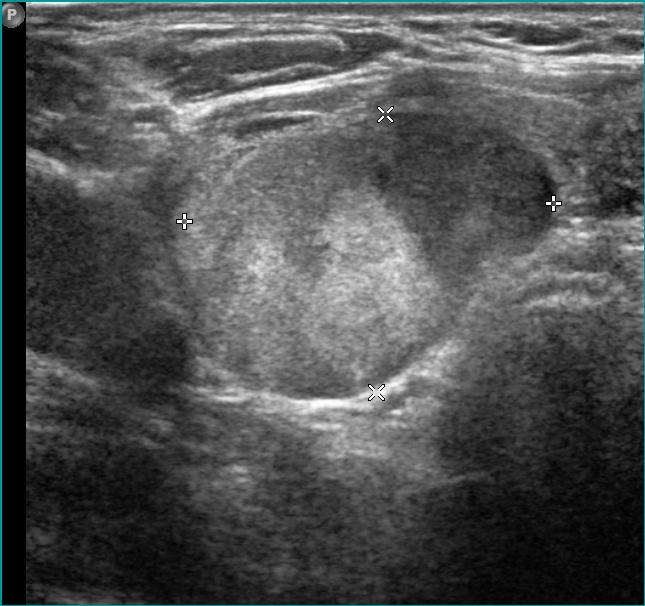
Thyroid sonography.
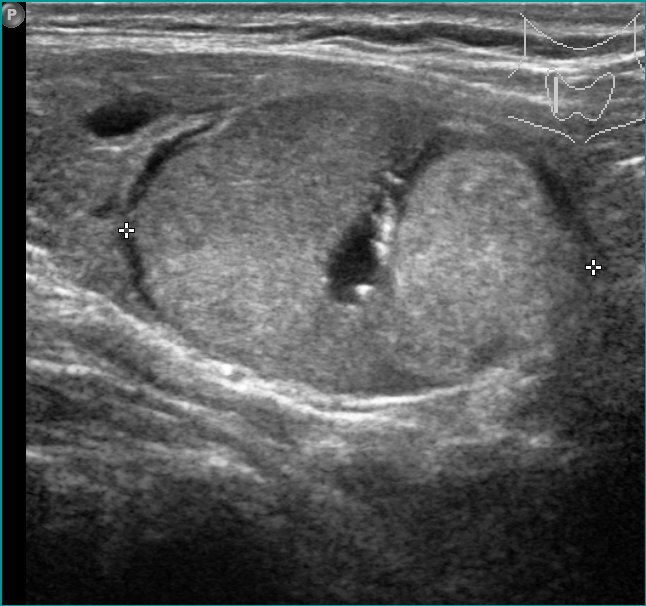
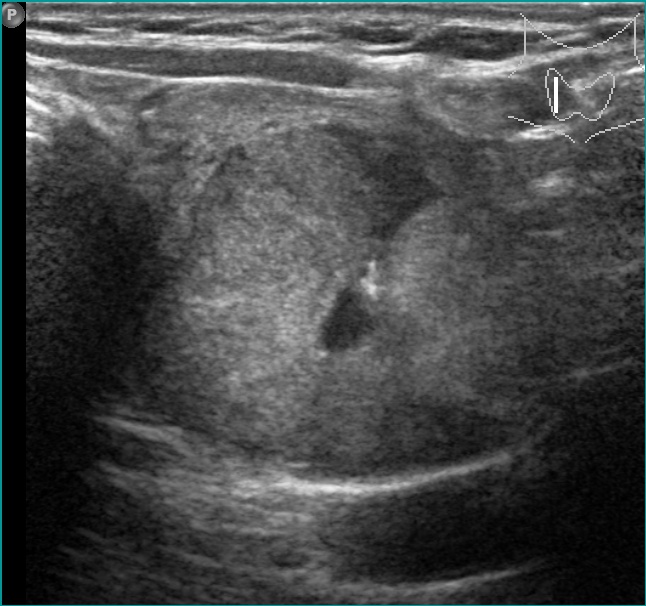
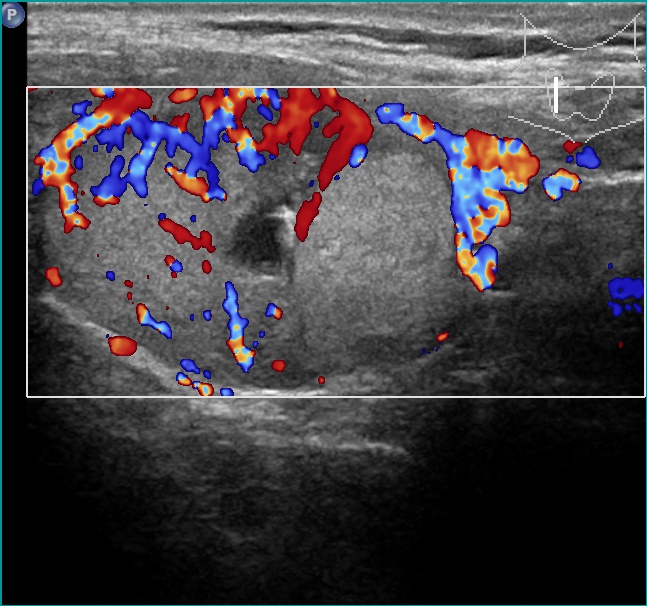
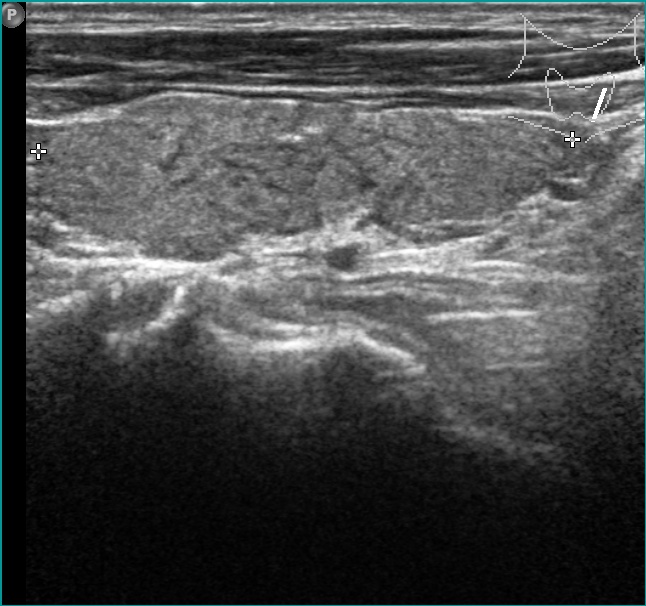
B-mode: images 1, 2, 3 and 5. Colour flow Doppler: image 4. Longitudinal: images 2, 3, 4 and 5. Calipers on images 1, 2 and 5.
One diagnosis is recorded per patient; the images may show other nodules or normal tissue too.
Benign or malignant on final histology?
Malignant.